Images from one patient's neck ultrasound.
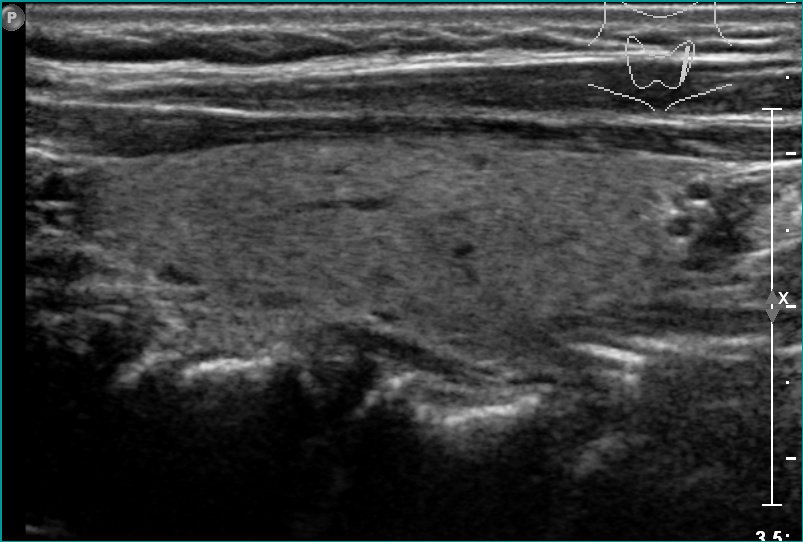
Image 1: Grey-scale, longitudinal.
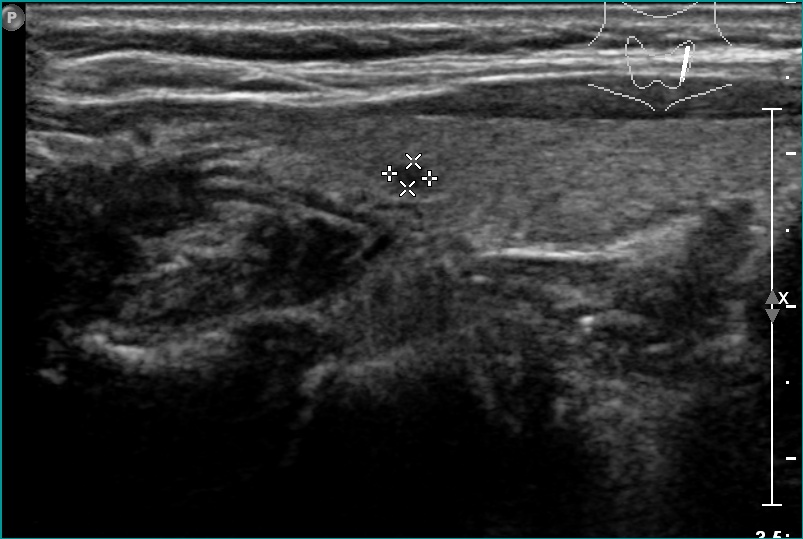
Image 2: Grey-scale, with calipers.
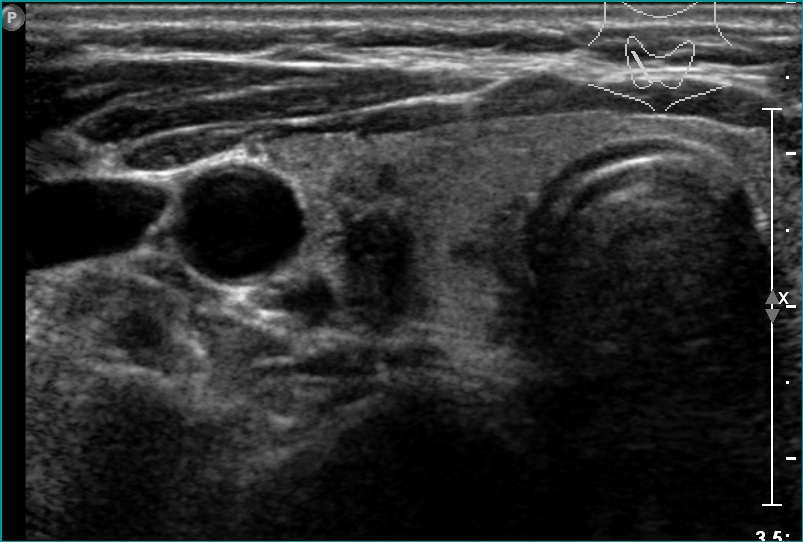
Image 3: Grey-scale, transverse.
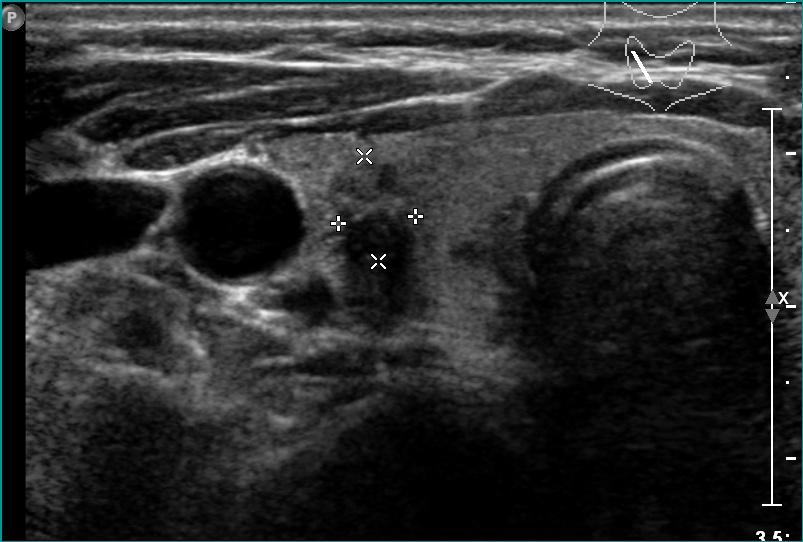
Image 4: Grey-scale, with calipers.
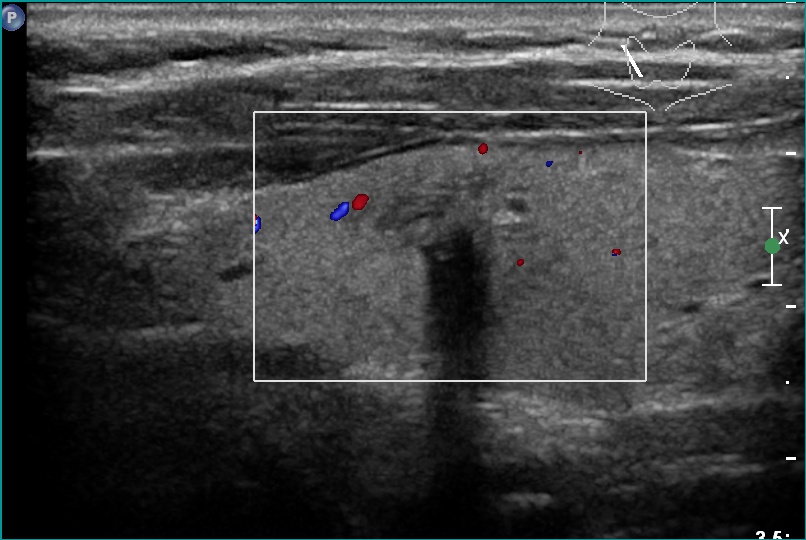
Image 5: Colour flow Doppler.
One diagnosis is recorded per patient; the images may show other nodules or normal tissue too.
Pathology outcome: benign.